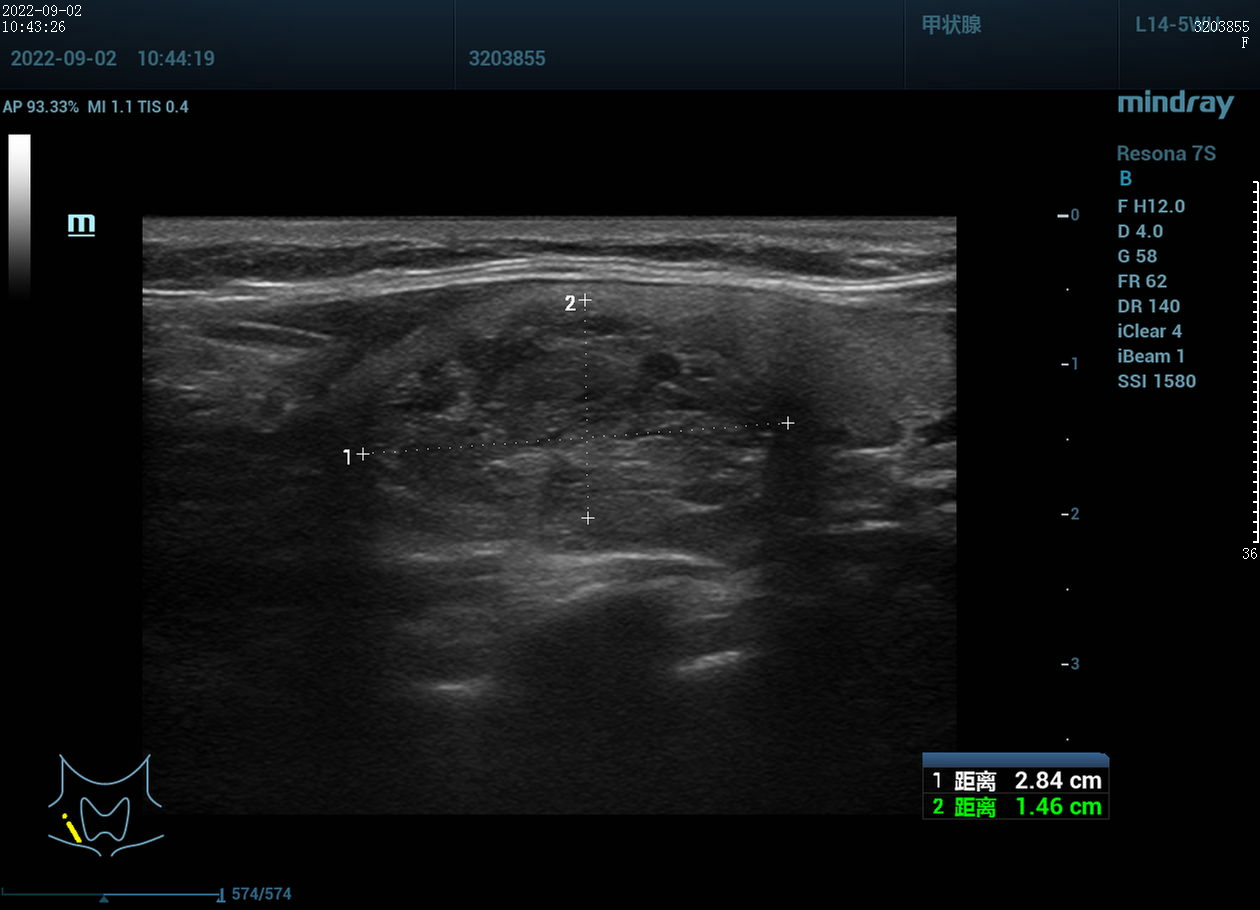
Thyroid ultrasound examination, with neck views.
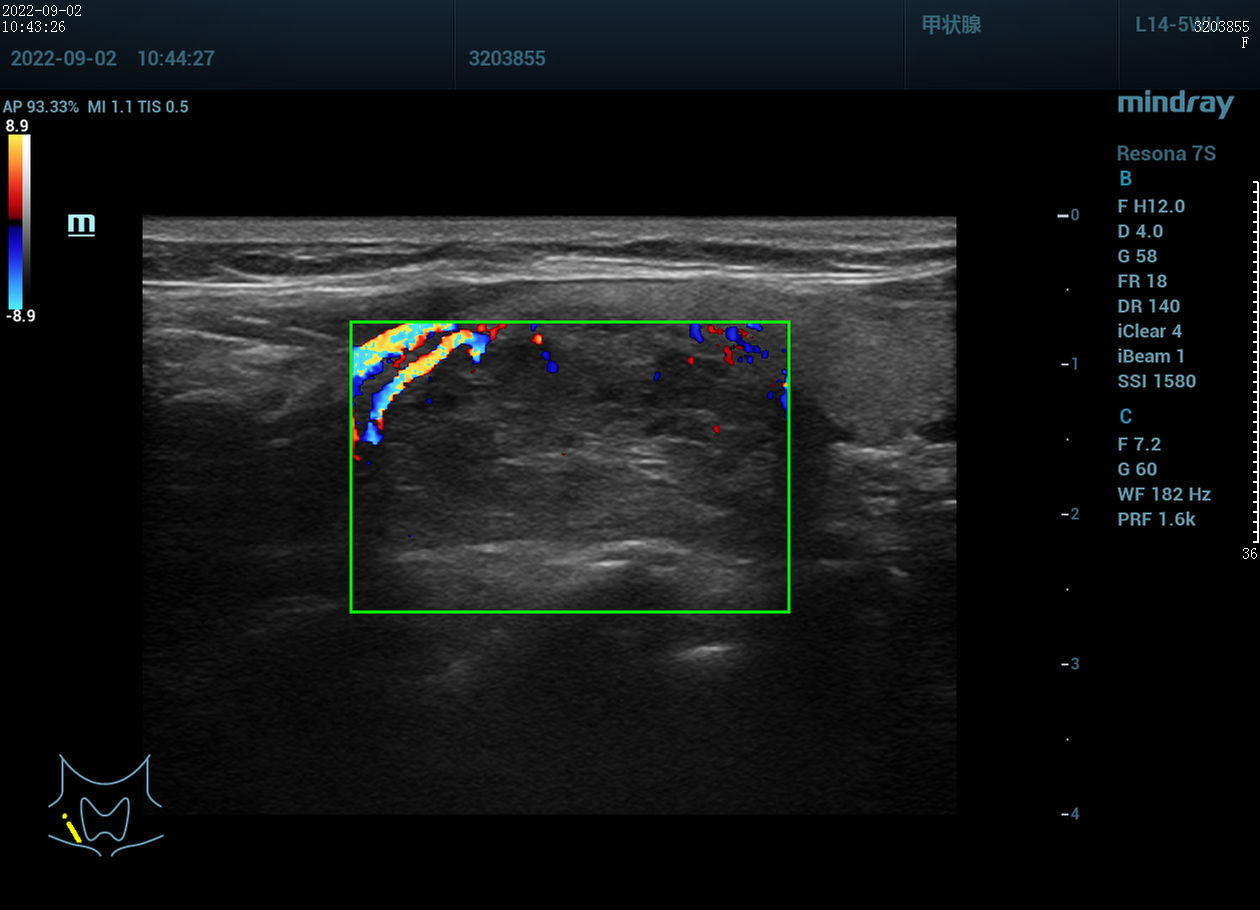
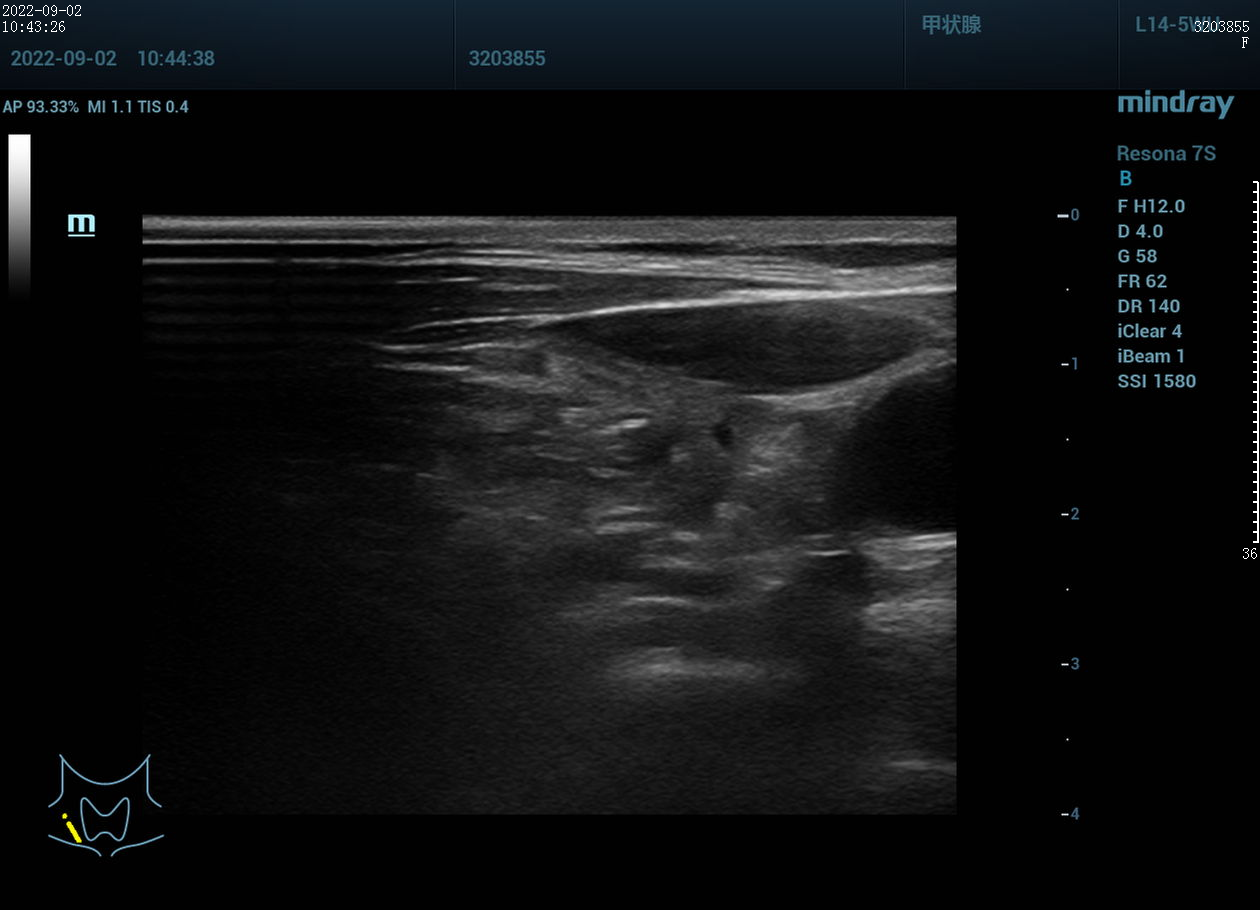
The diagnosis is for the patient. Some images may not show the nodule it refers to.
{"images": [{"image": 1, "mode": "B-mode", "plane": null, "calipers": true}, {"image": 2, "mode": "colour Doppler", "plane": null, "calipers": false}, {"image": 3, "mode": "B-mode", "plane": null, "calipers": false}], "surgical_pathology": "benign"}